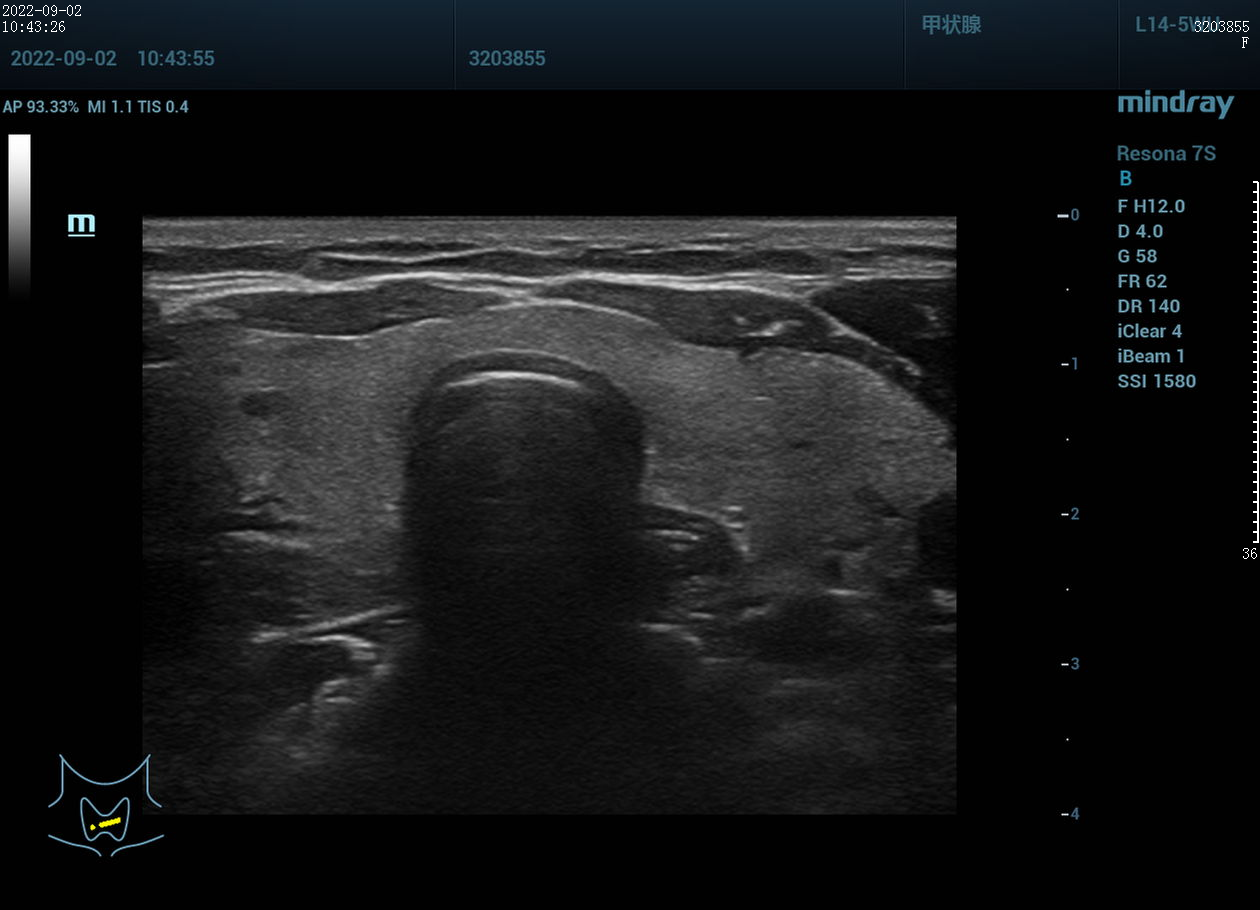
Thyroid and neck sonography.
Image 1: B-mode, transverse.
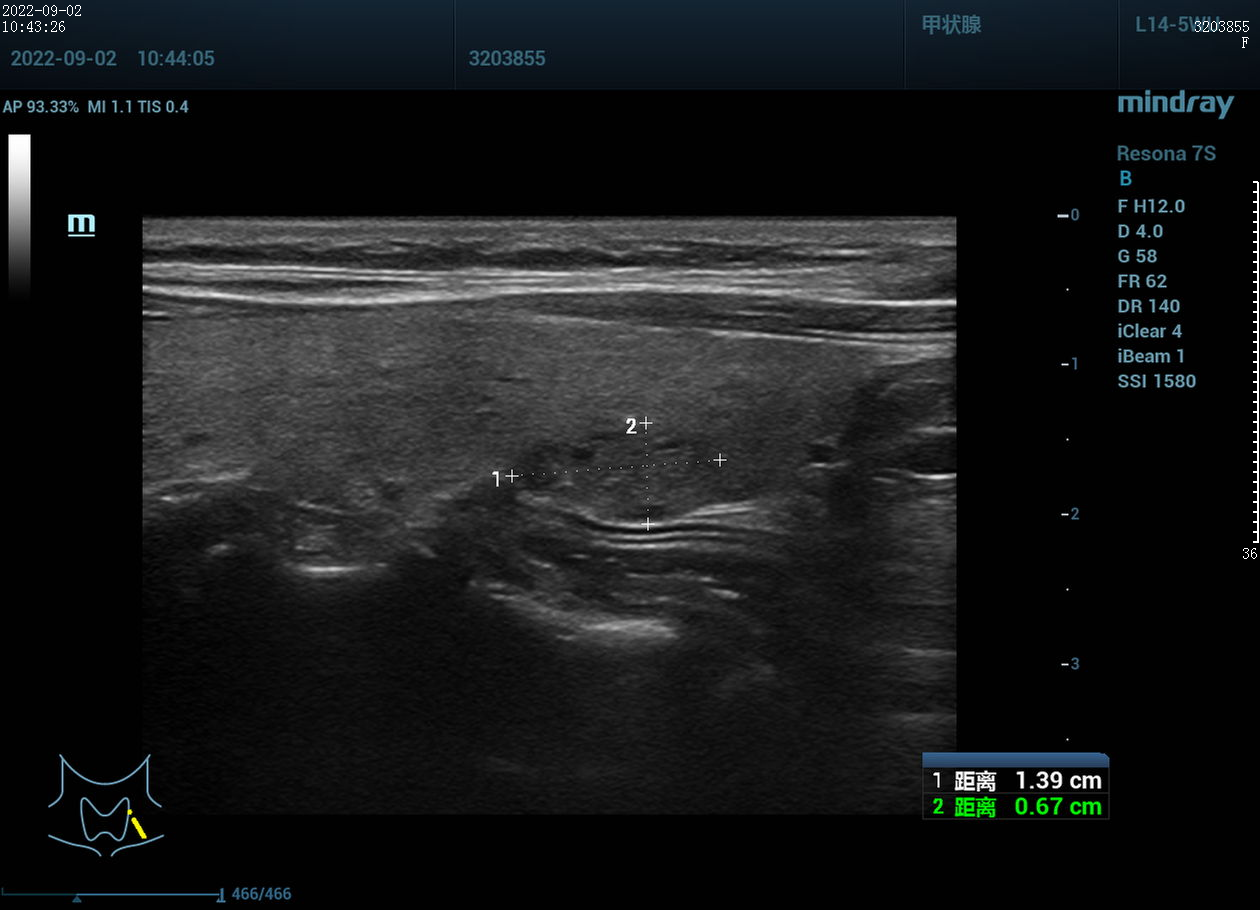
Image 2: B-mode, longitudinal, with calipers.
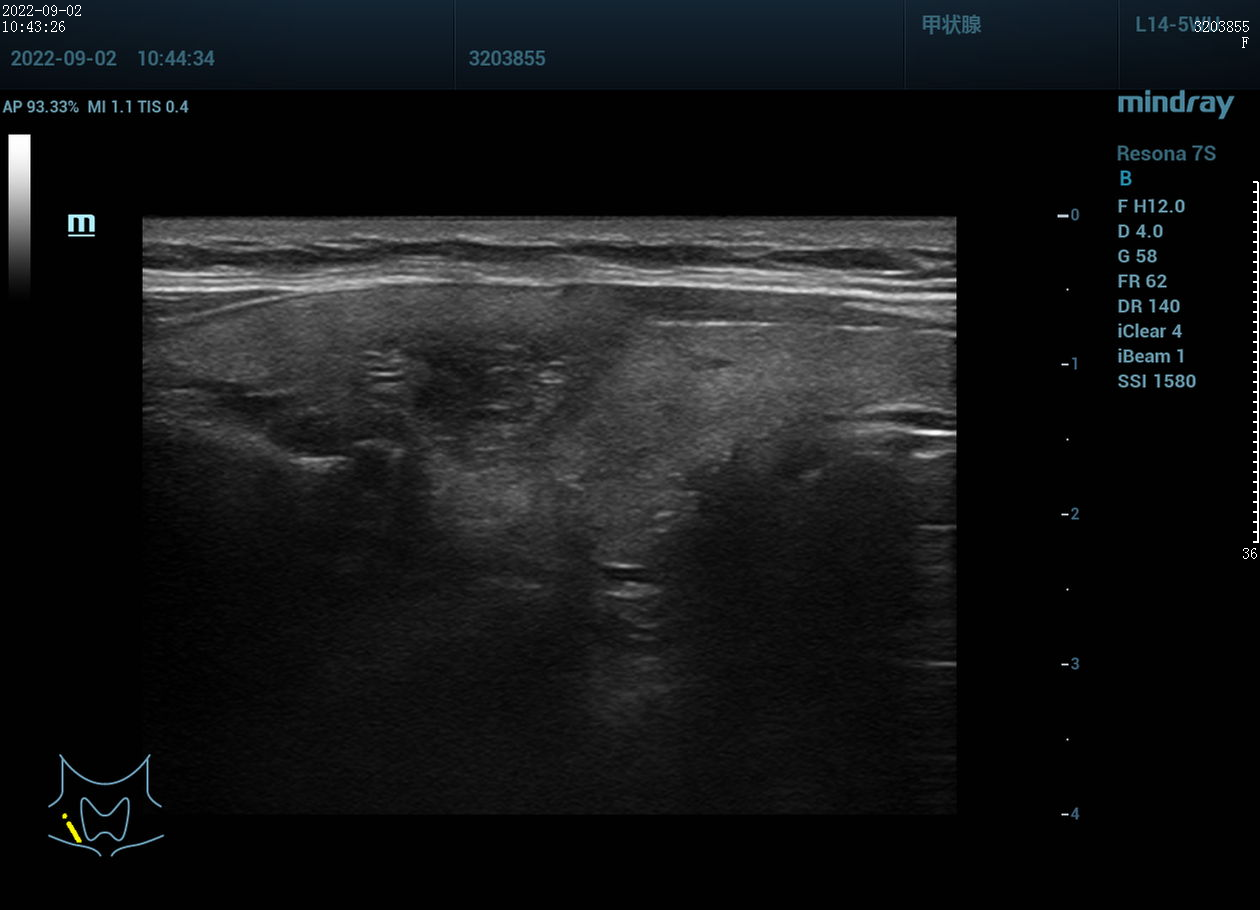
Image 3: B-mode.
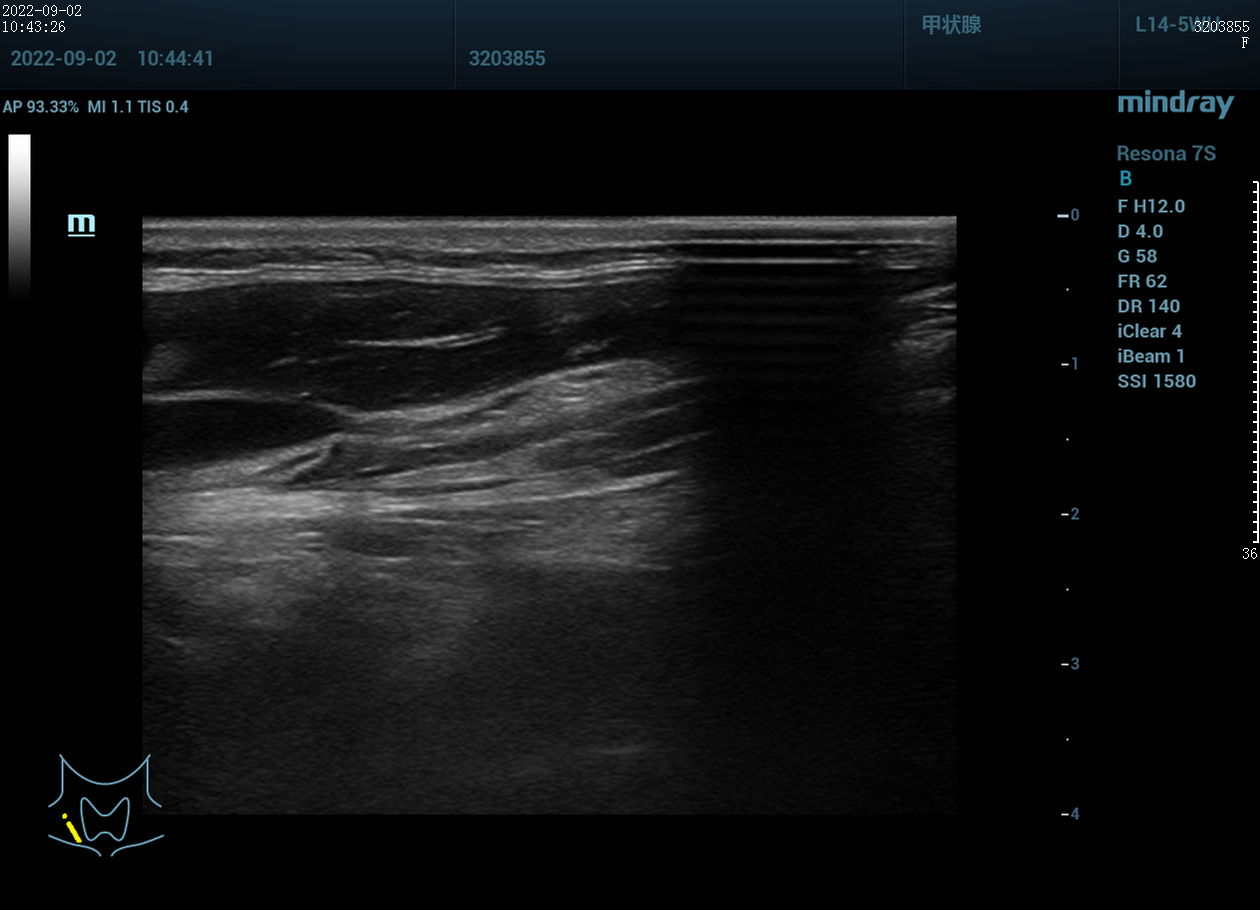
Image 4: B-mode.
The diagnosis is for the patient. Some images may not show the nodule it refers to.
Pathology after thyroid surgery: benign.